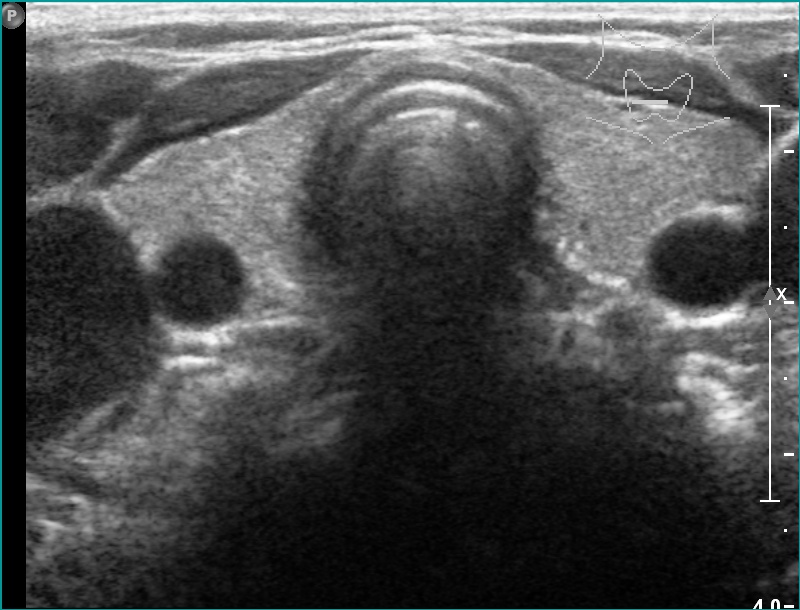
Thyroid and neck sonography.
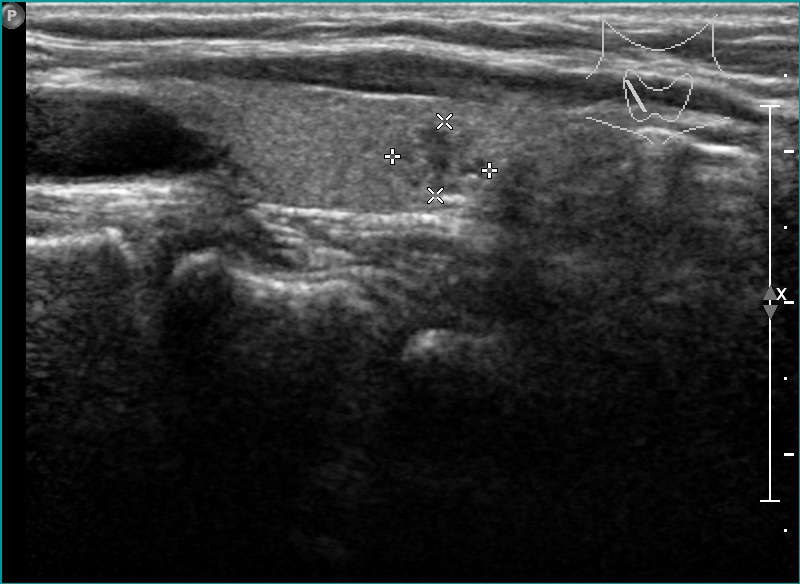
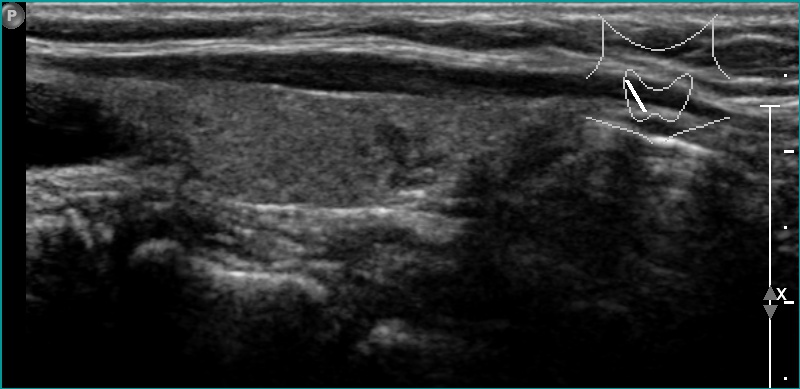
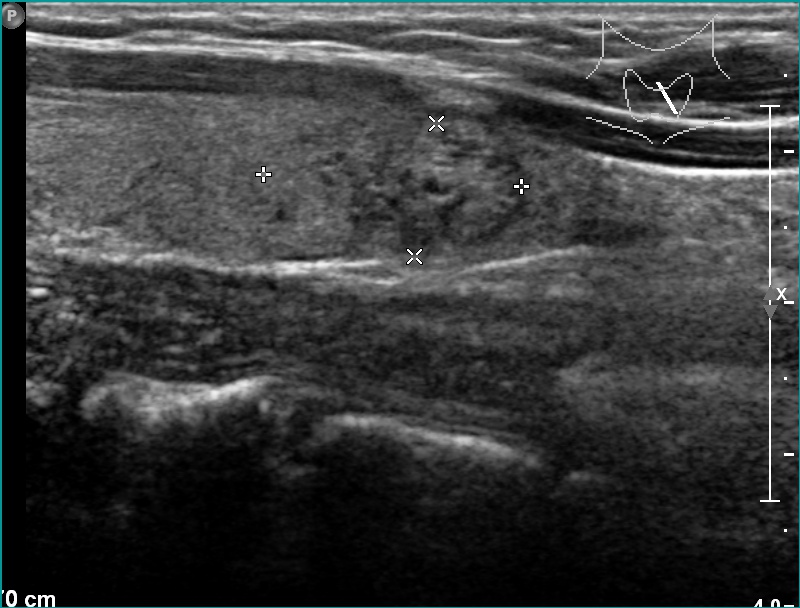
B-mode: all images. Transverse: image 1. Longitudinal: images 2, 3 and 4. Calipers on images 2 and 4.
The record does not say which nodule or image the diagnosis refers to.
Surgical histology: benign.